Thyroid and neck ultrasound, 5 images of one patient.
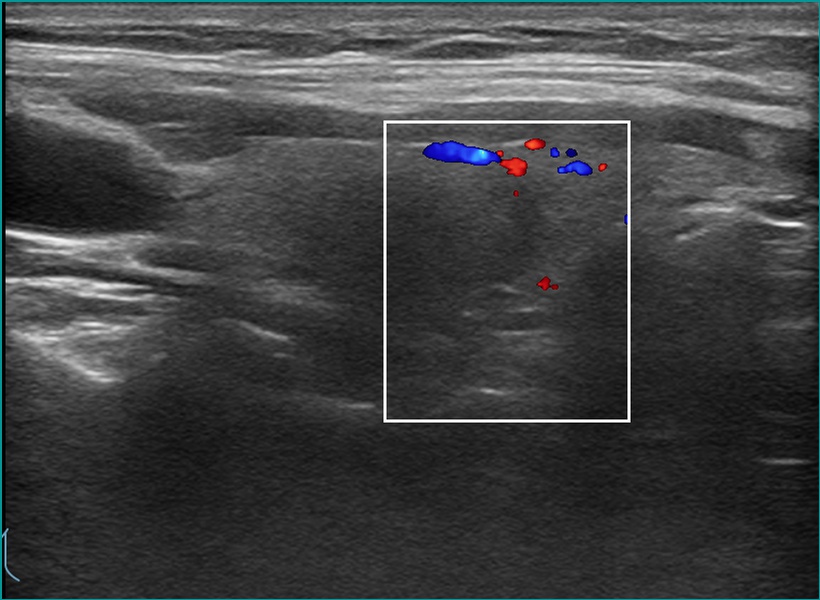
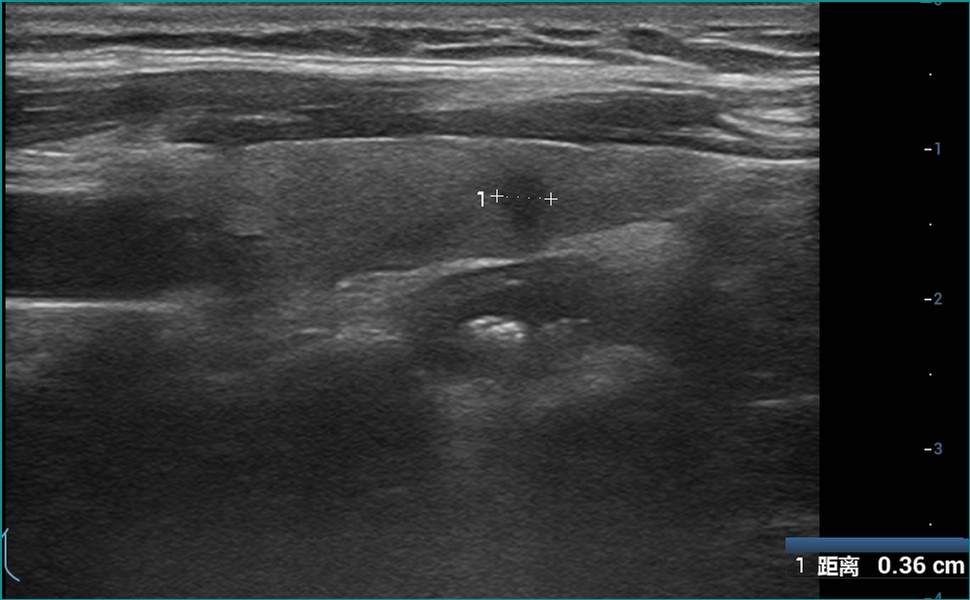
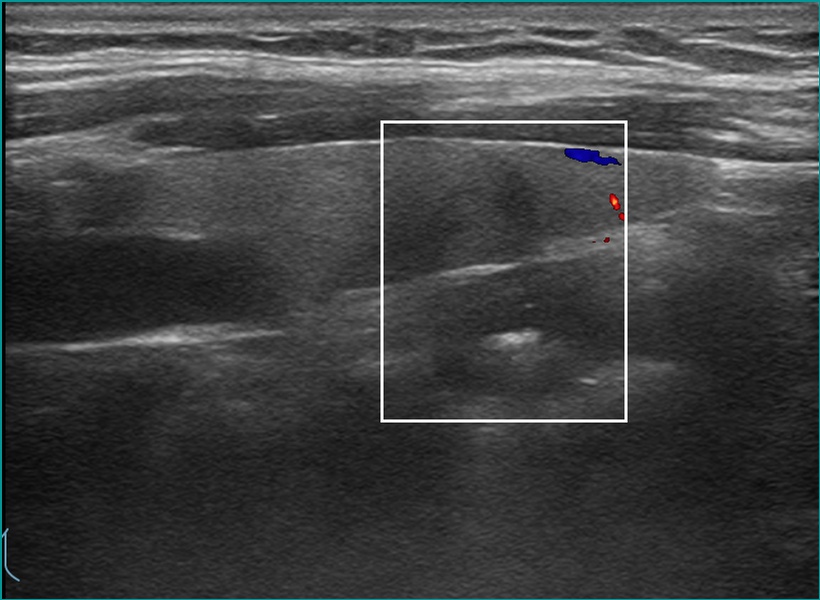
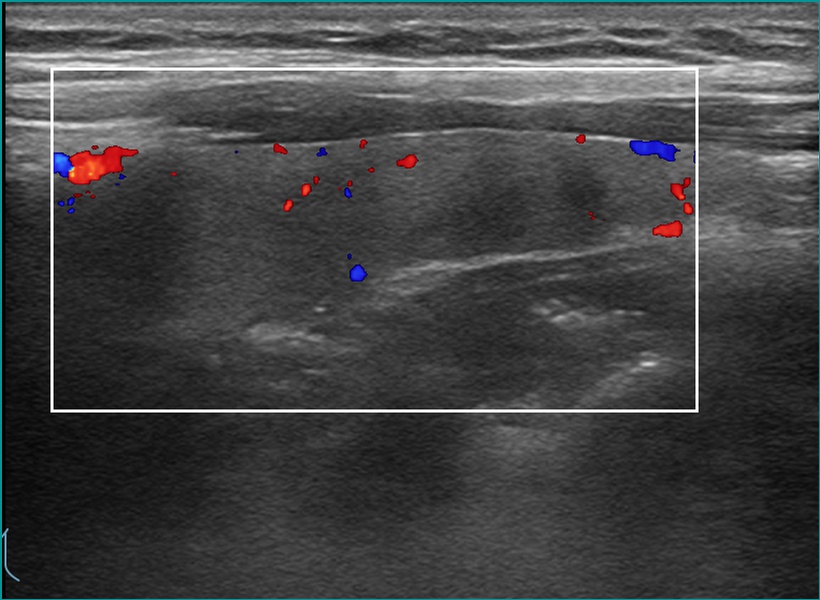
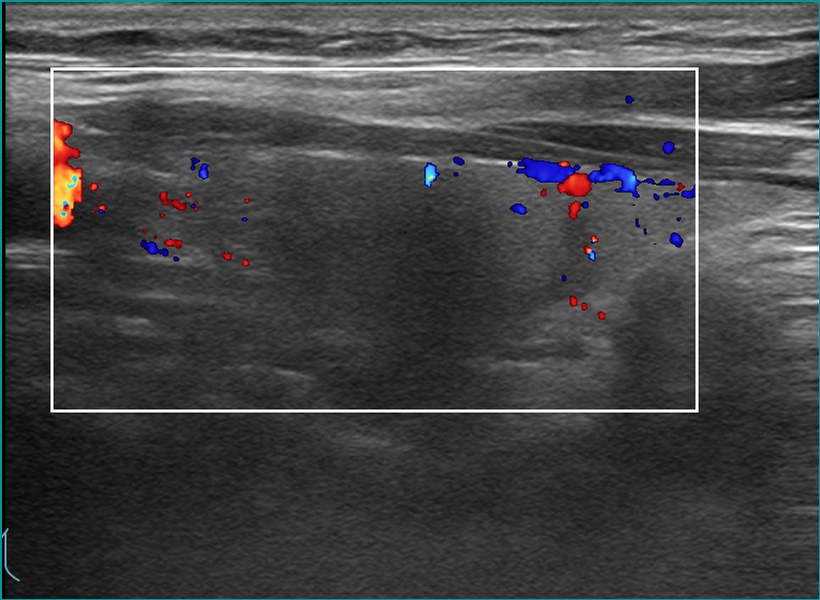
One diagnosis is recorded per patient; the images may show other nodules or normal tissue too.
{"images": [{"image": 1, "mode": "colour Doppler", "plane": null, "calipers": false}, {"image": 2, "mode": "B-mode", "plane": "longitudinal", "calipers": true}, {"image": 3, "mode": "Doppler", "plane": "longitudinal", "calipers": false}, {"image": 4, "mode": "colour Doppler", "plane": "longitudinal", "calipers": false}, {"image": 5, "mode": "colour Doppler", "plane": "longitudinal", "calipers": false}], "surgical_pathology": "malignant"}